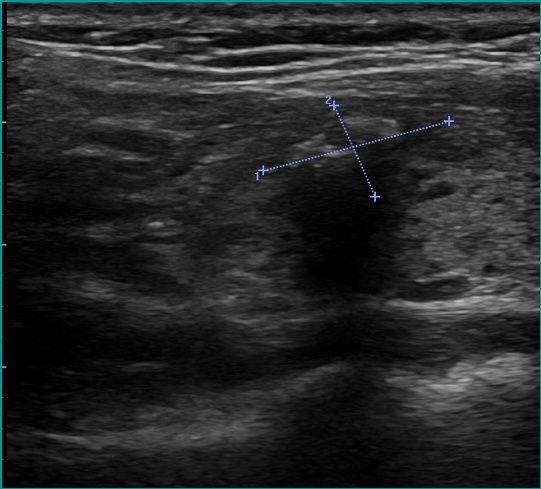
Ultrasound of the thyroid and neck.
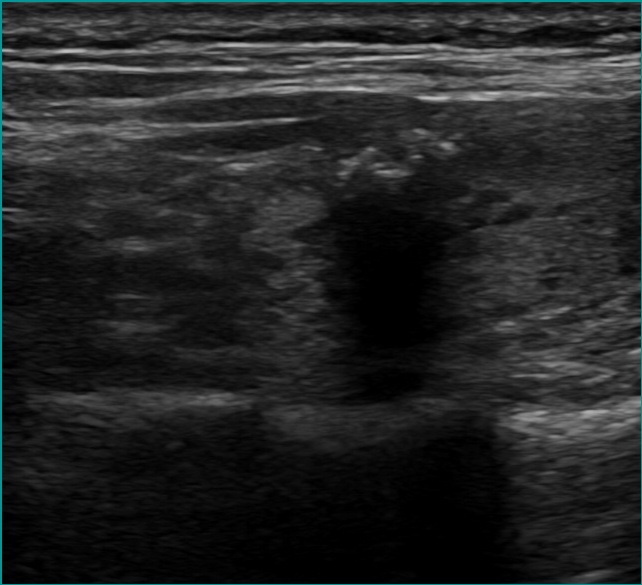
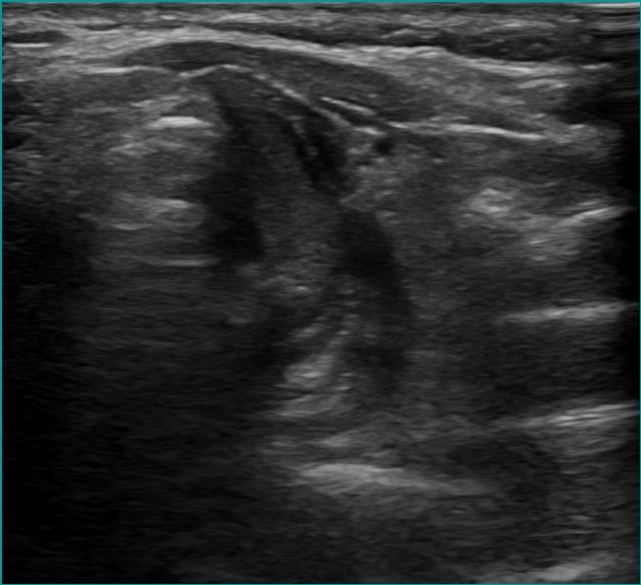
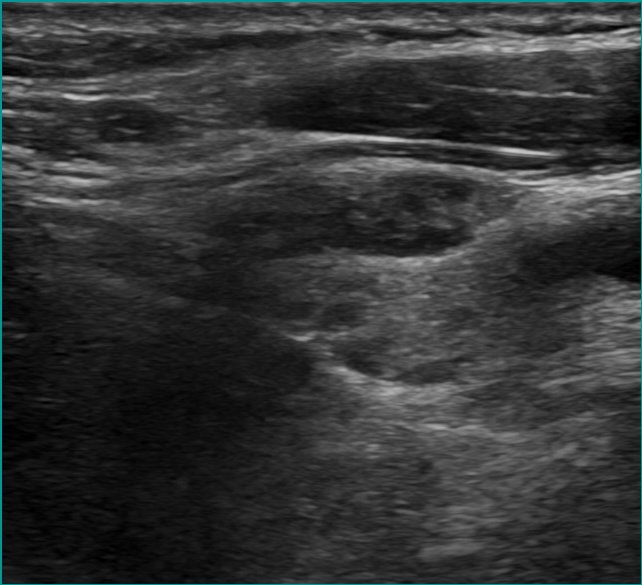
B-mode: all images. Calipers on image 1.
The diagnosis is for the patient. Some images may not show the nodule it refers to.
The thyroid tissue removed at surgery was malignant on histology.